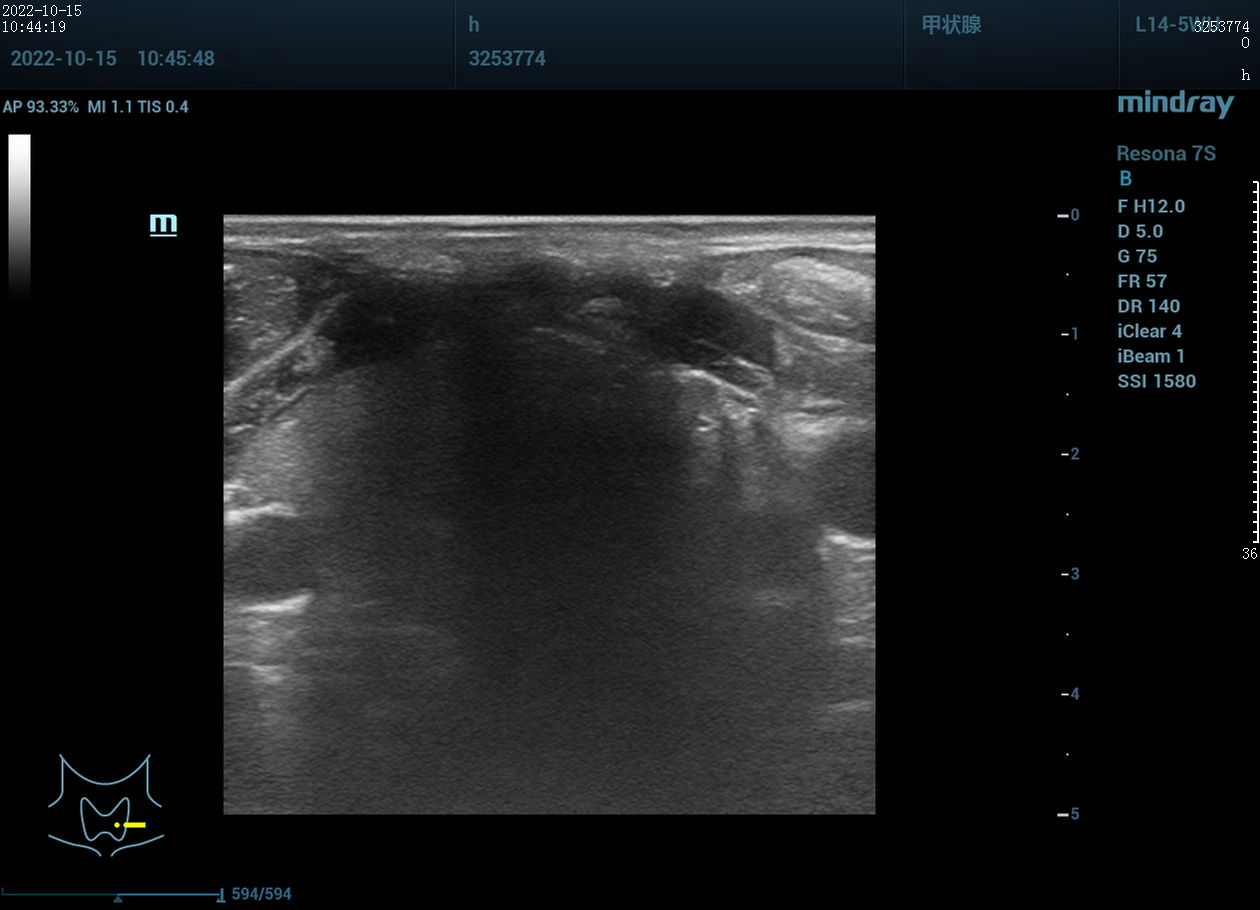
Ultrasound of the thyroid and neck.
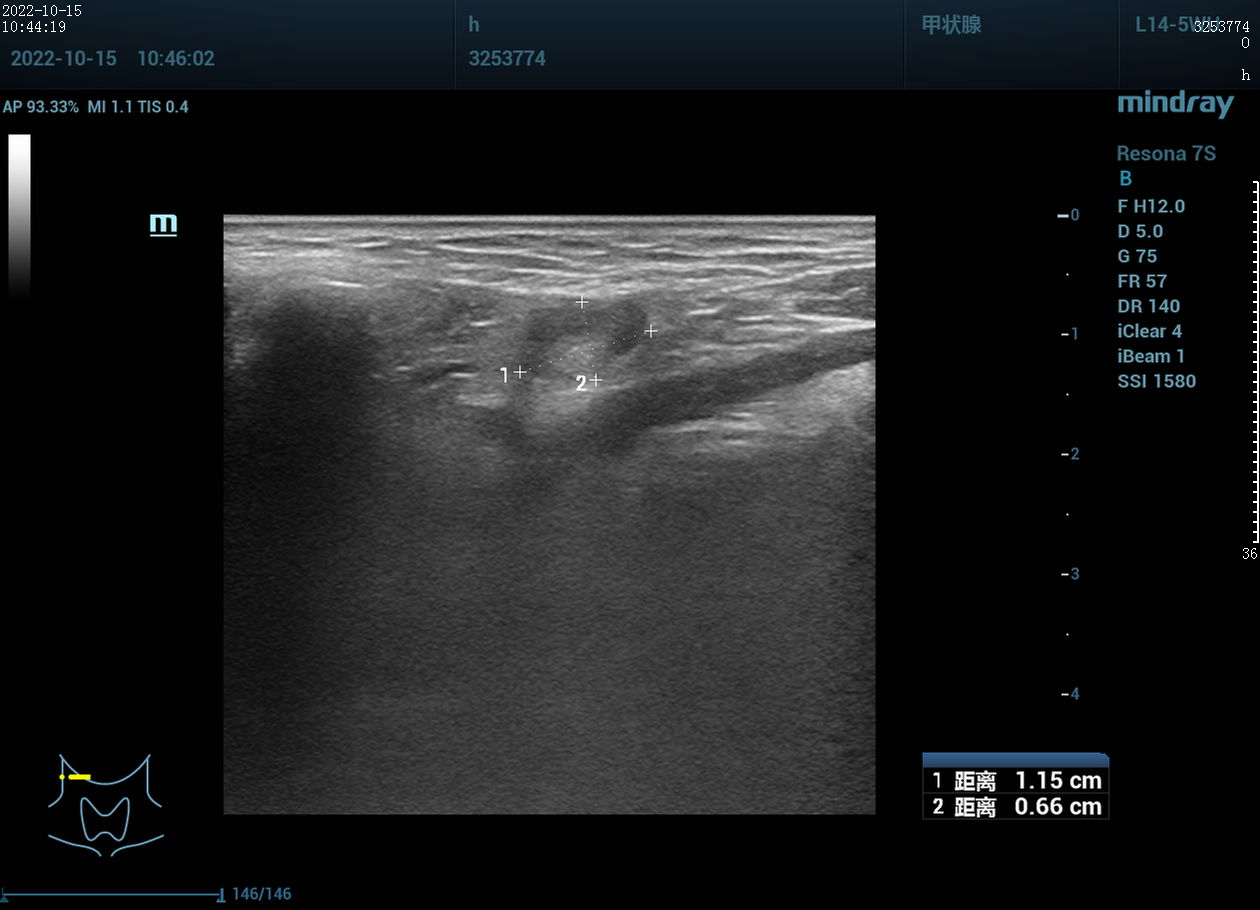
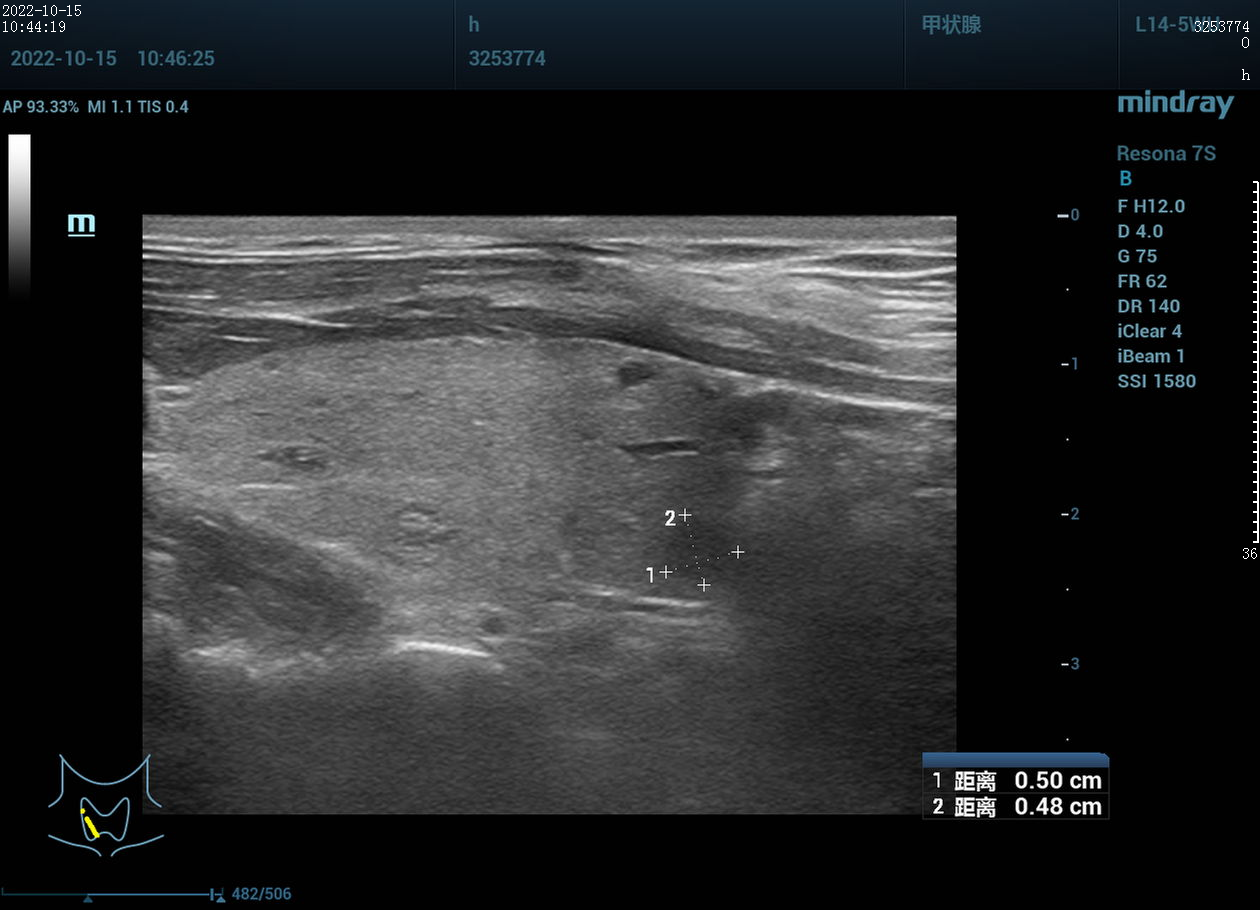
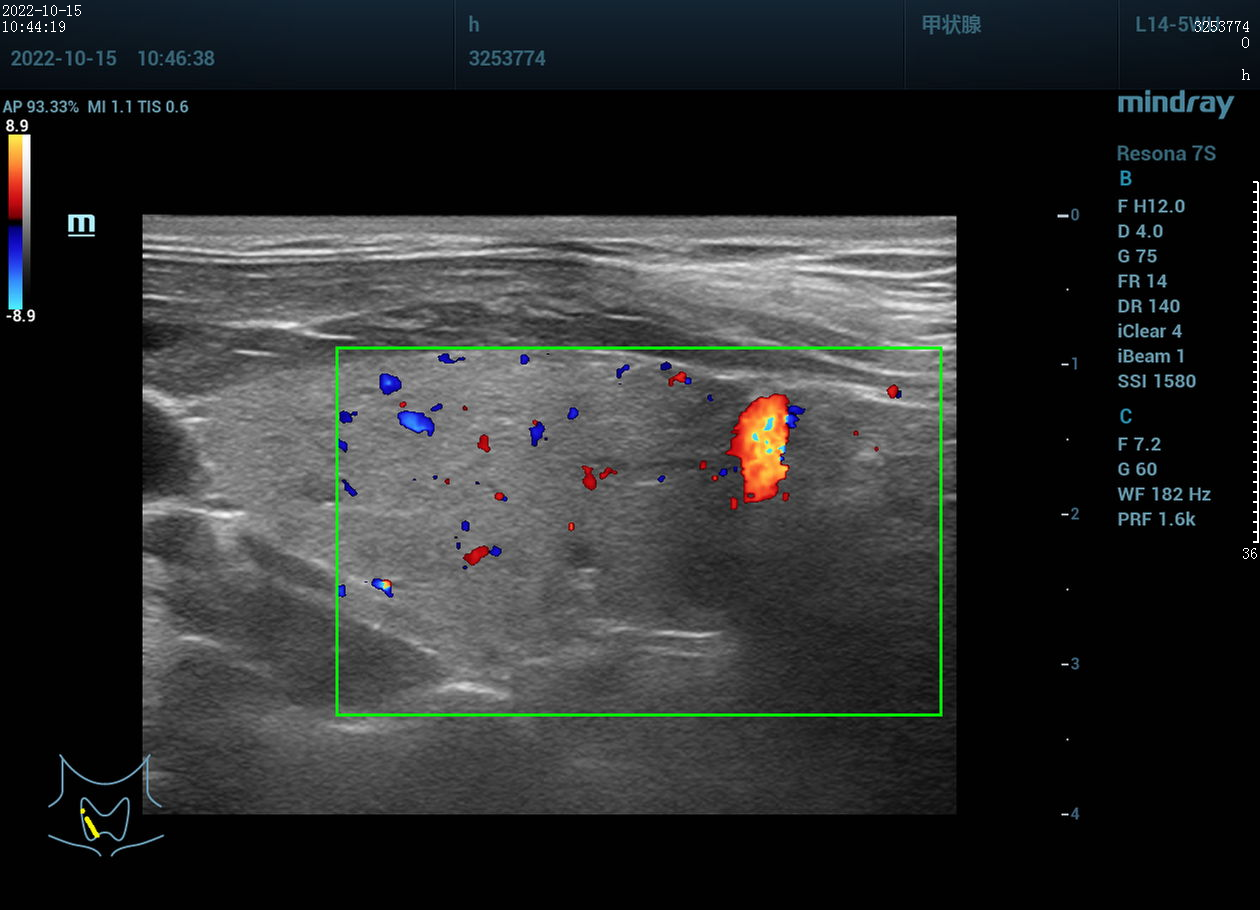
Grey-scale: images 1, 2 and 3. Colour flow Doppler: image 4. Longitudinal: images 3 and 4. Calipers are placed on images 2 and 3.
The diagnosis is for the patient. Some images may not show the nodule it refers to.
Pathology after thyroid surgery: benign.